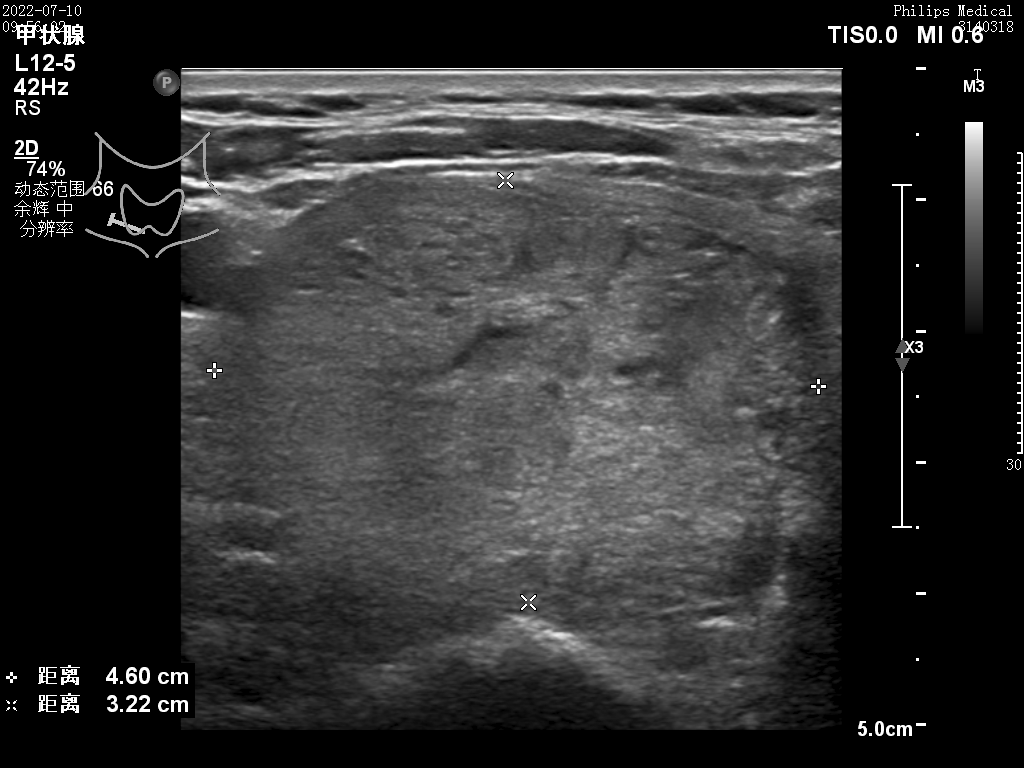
Ultrasound of the thyroid gland.
Image 1: B-mode, calipers placed.
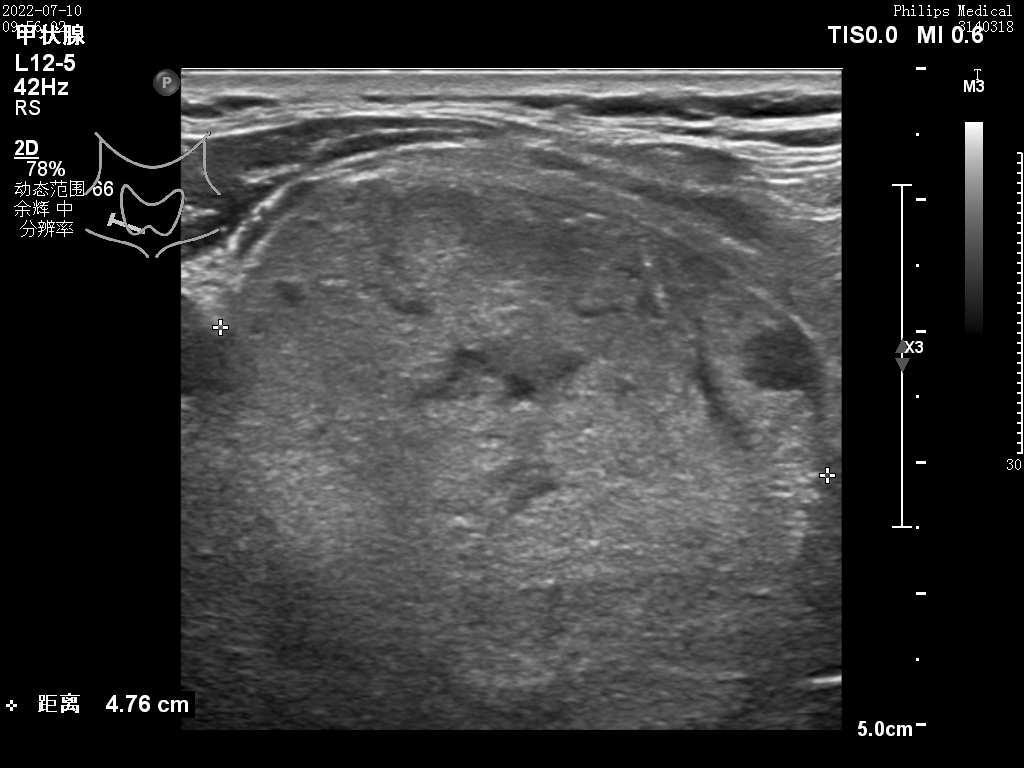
Image 2: B-mode, calipers placed.
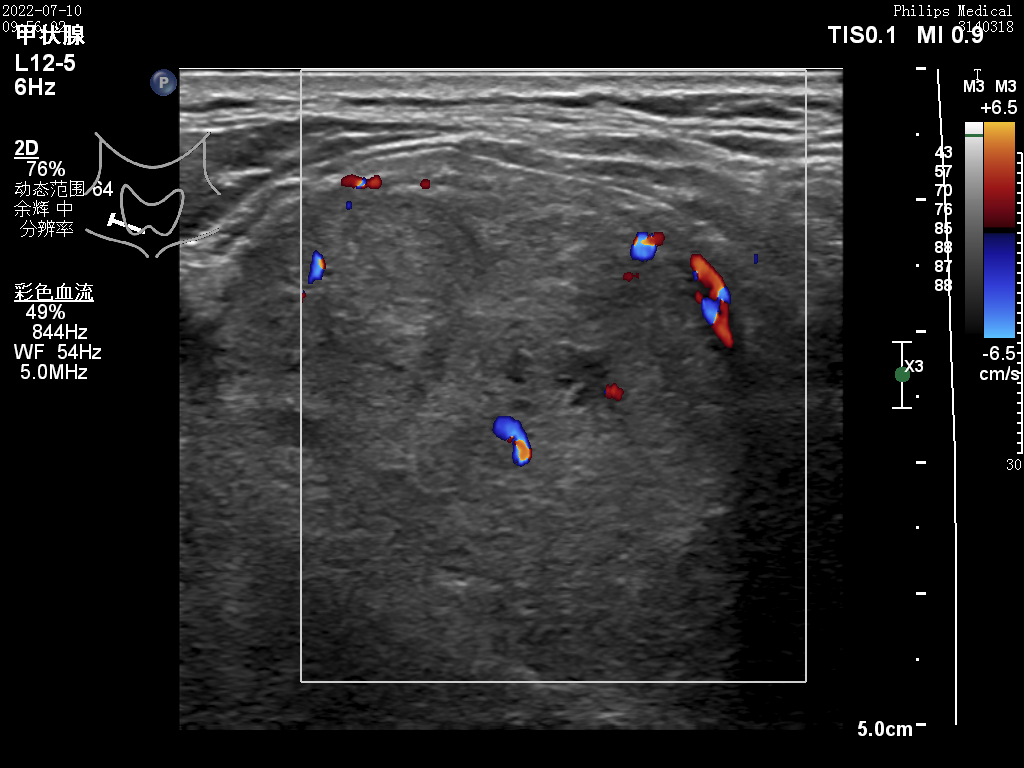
Image 3: Colour Doppler.
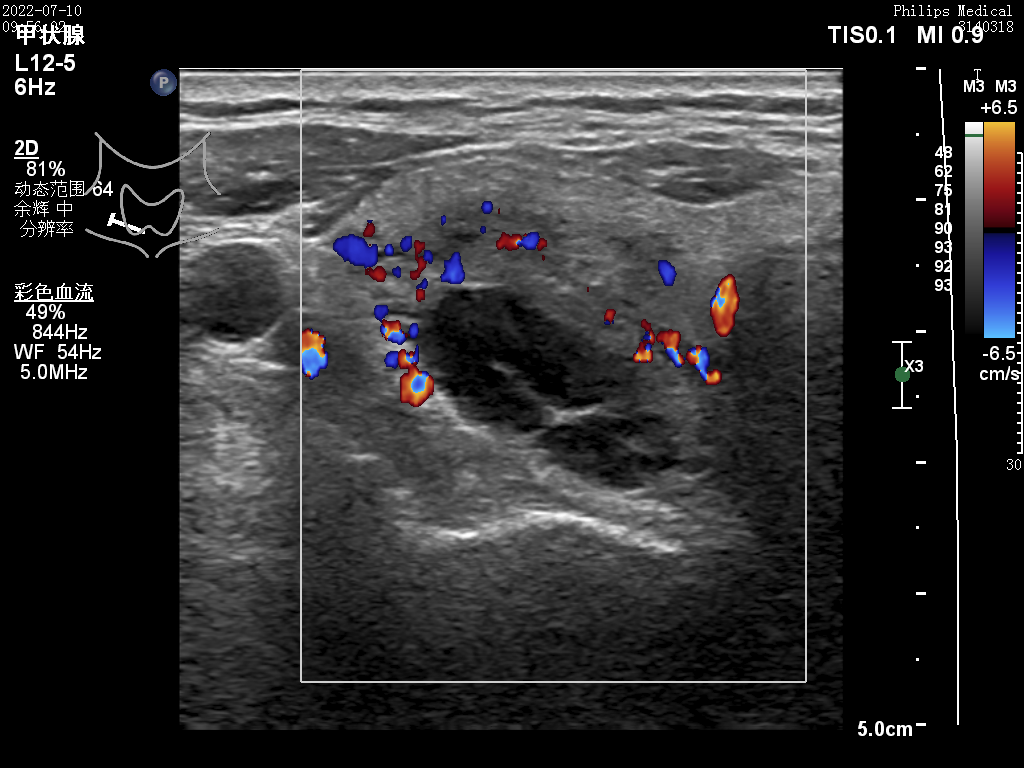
Image 4: Colour Doppler.
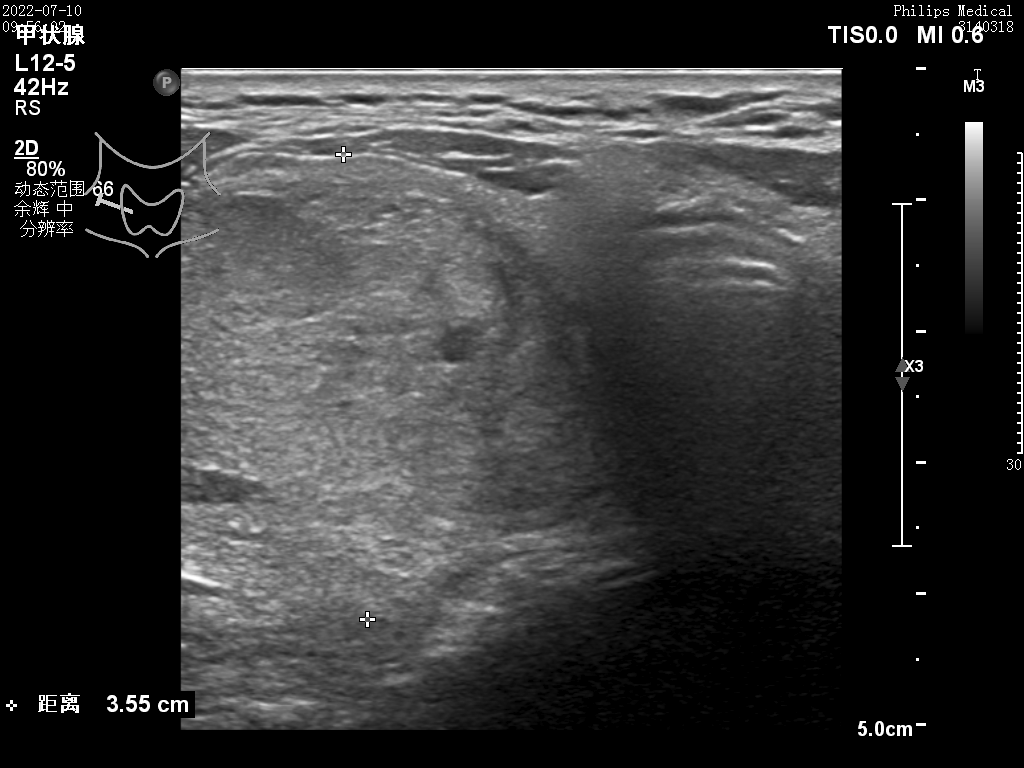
Image 5: B-mode, calipers placed.
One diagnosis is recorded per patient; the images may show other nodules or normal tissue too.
The thyroid tissue removed at surgery was benign on histology.